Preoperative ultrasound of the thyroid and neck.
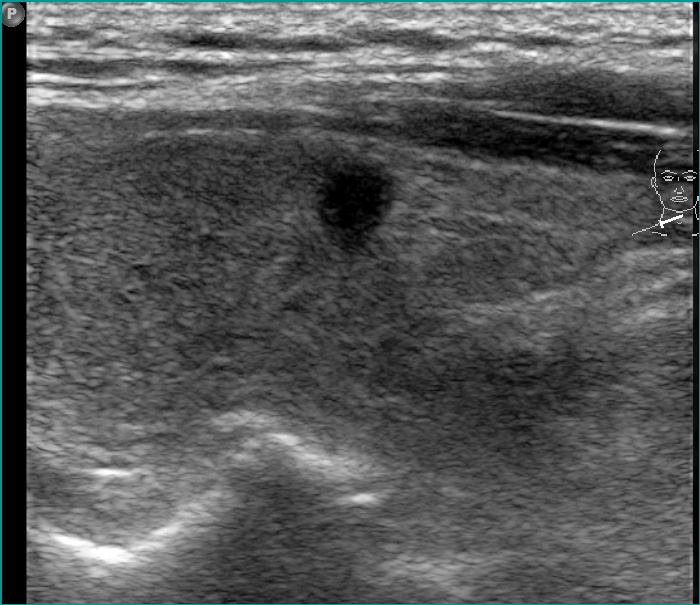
Image 1: Grey-scale.
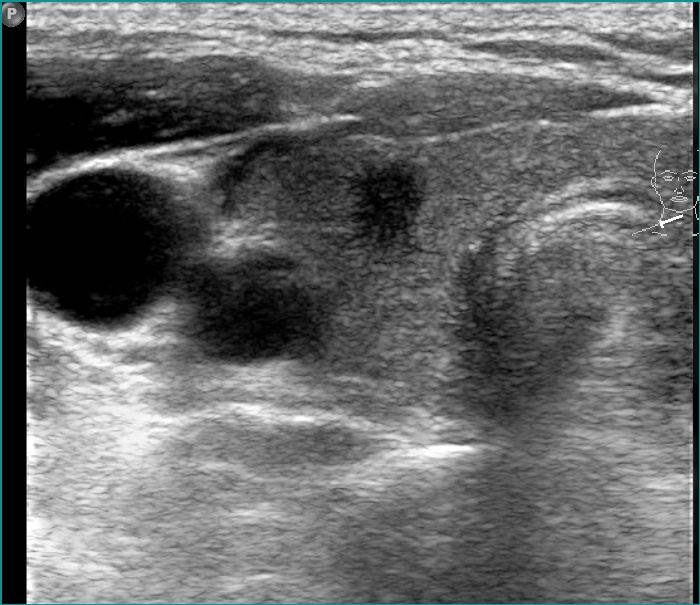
Image 2: Grey-scale, transverse.
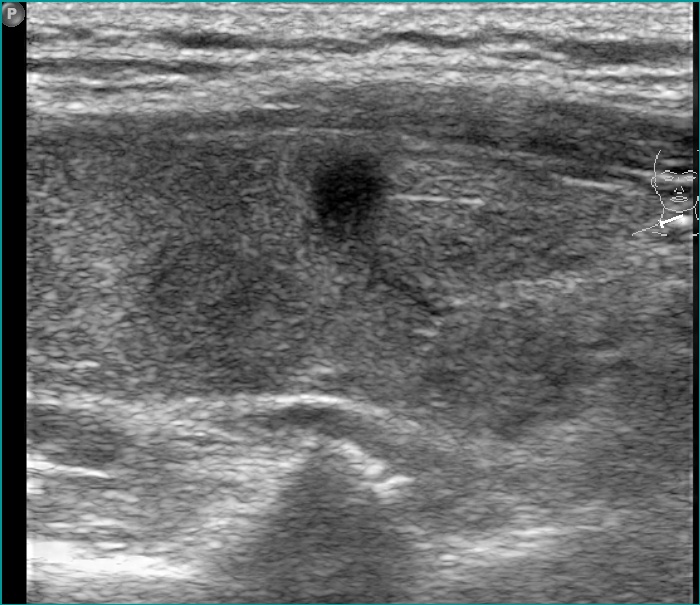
Image 3: Grey-scale.
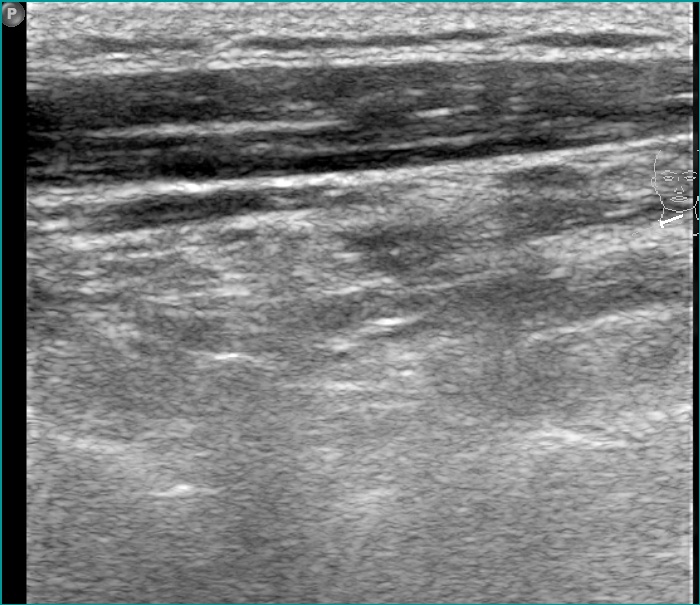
Image 4: Grey-scale.
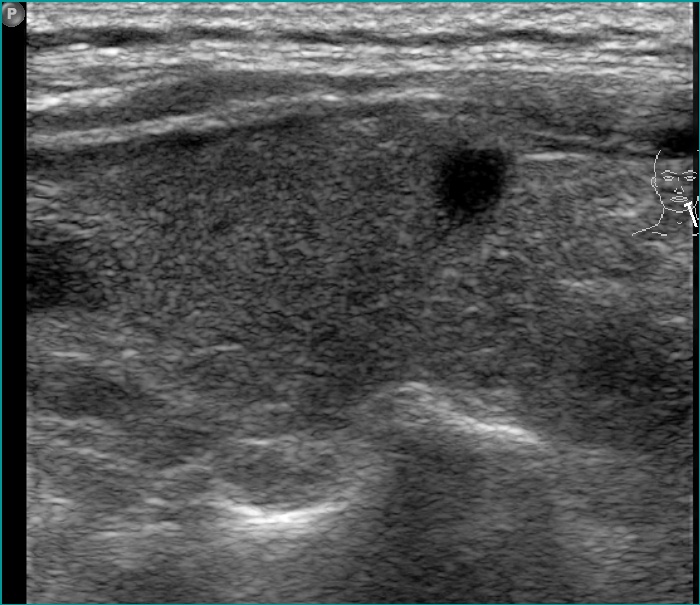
Image 5: Grey-scale.
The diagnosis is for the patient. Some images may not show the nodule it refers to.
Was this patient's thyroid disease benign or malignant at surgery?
Malignant.